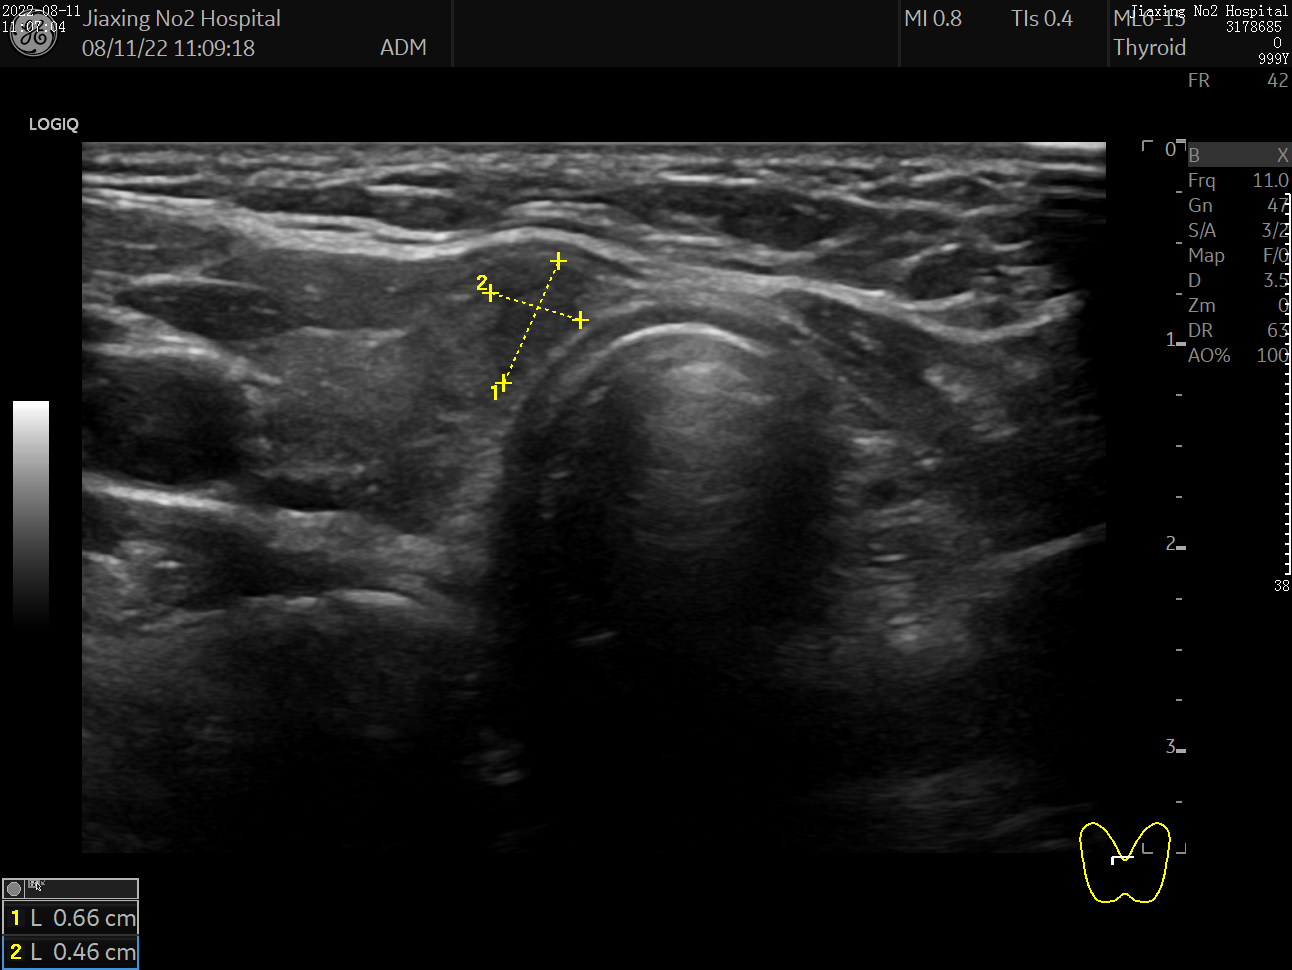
Thyroid and neck sonography.
Image 1: B-mode, transverse, with calipers.
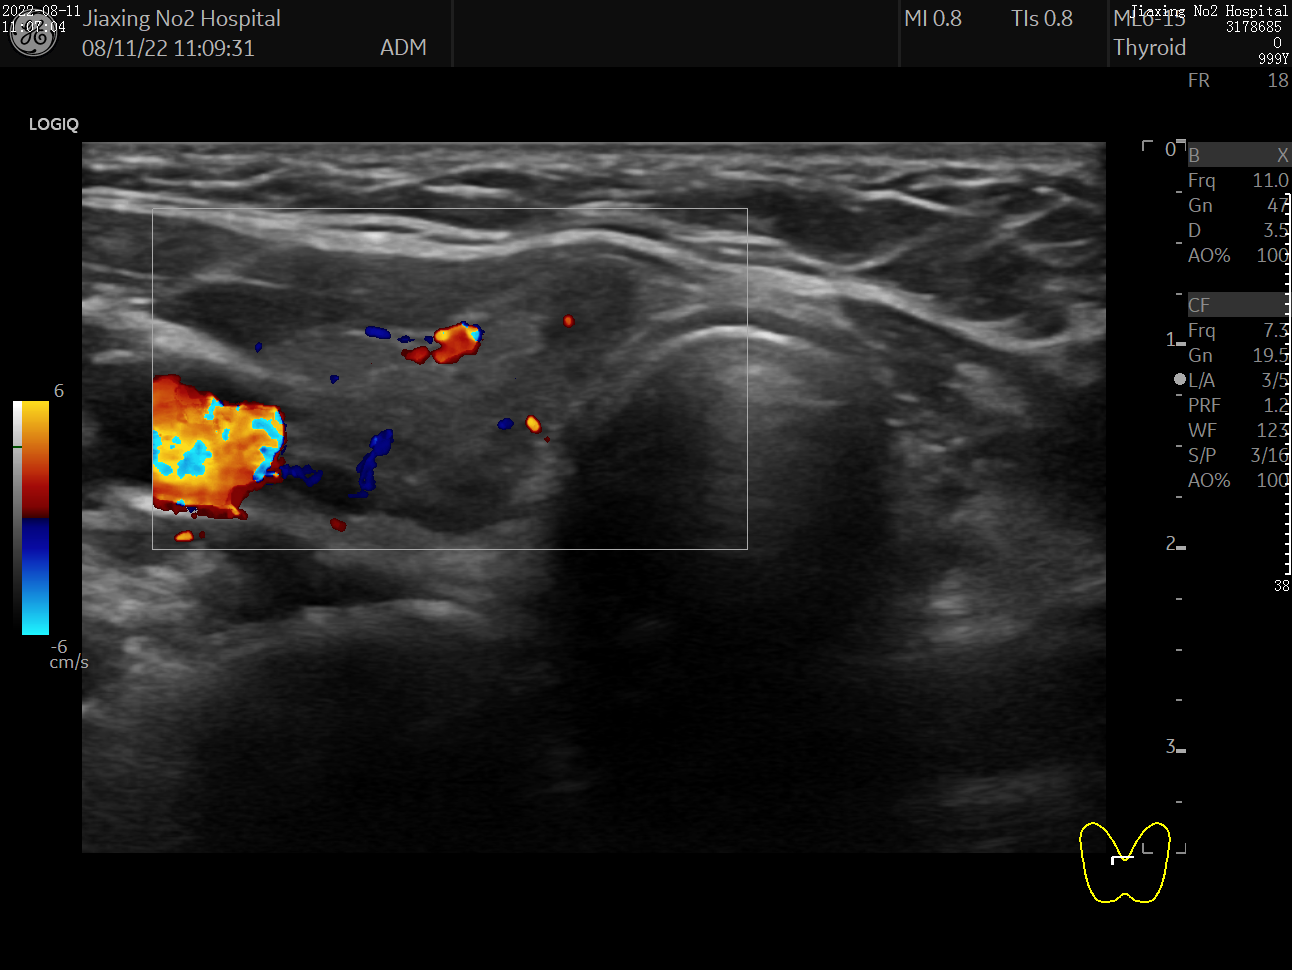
Image 2: Colour flow Doppler, transverse.
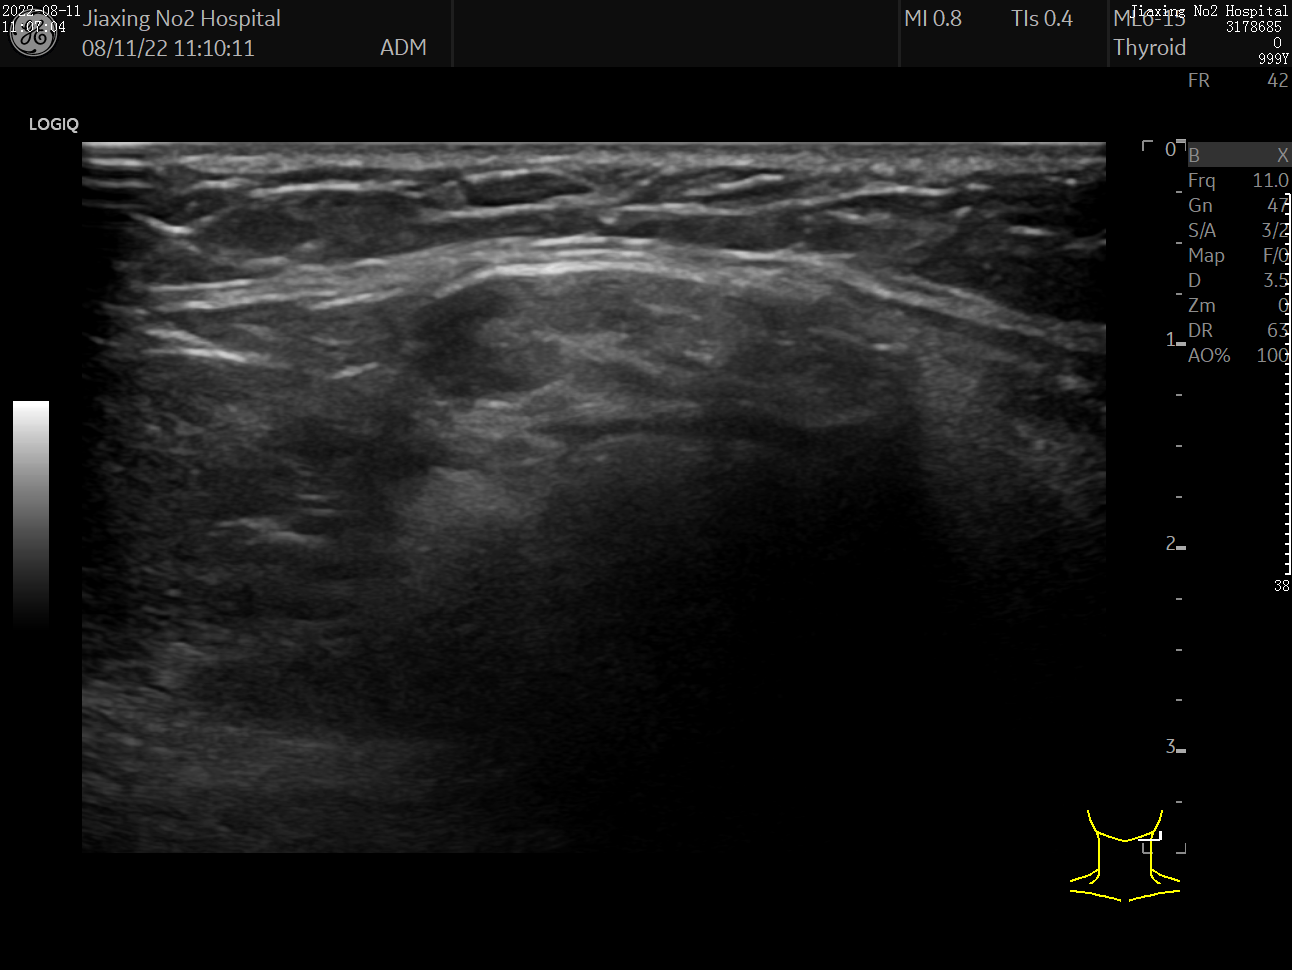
Image 3: B-mode.
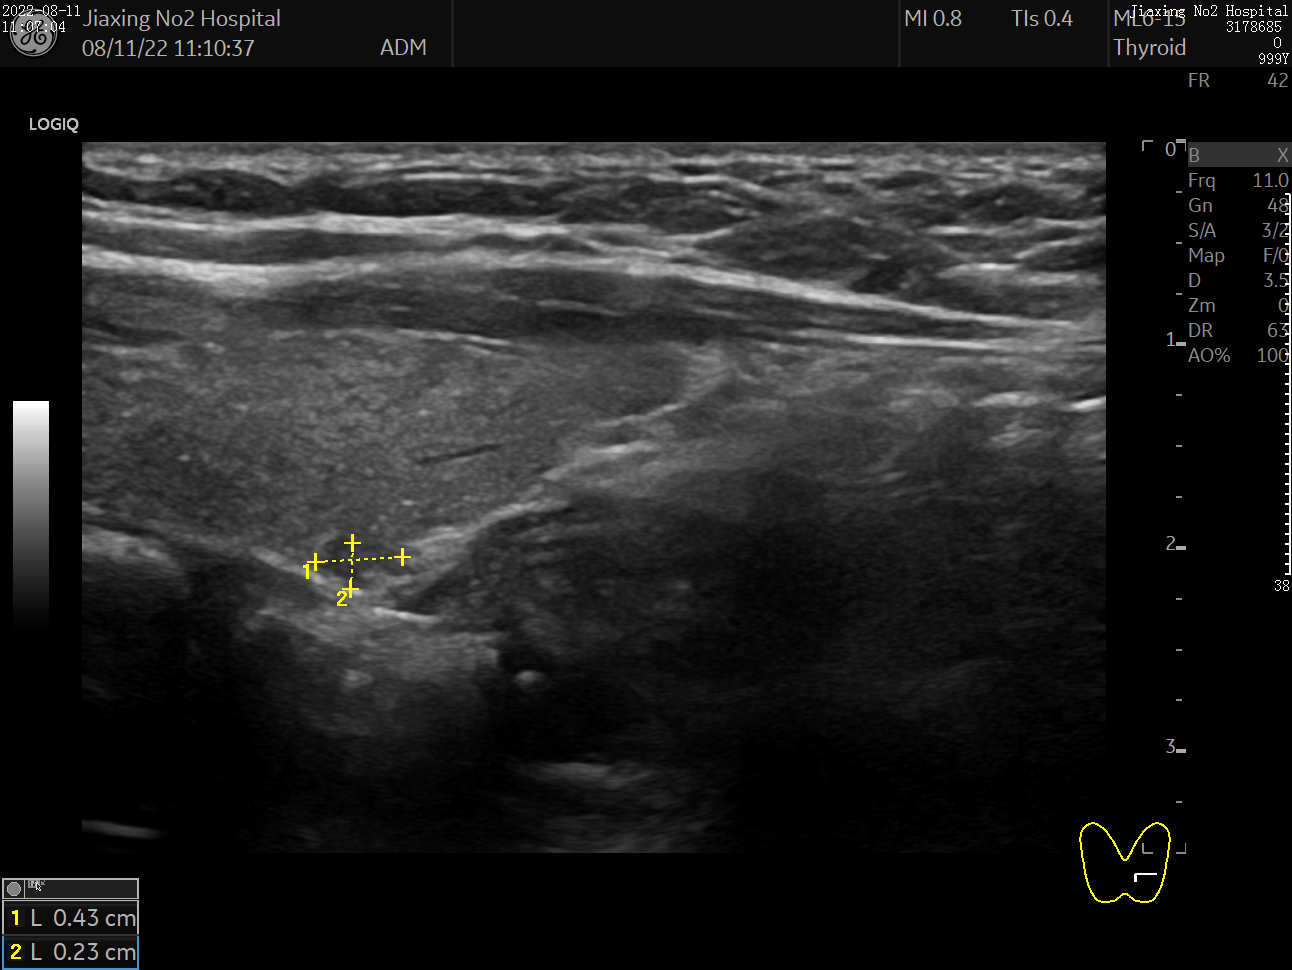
Image 4: B-mode, longitudinal, with calipers.
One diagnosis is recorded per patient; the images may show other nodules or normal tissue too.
Histology (surgical specimen): malignant.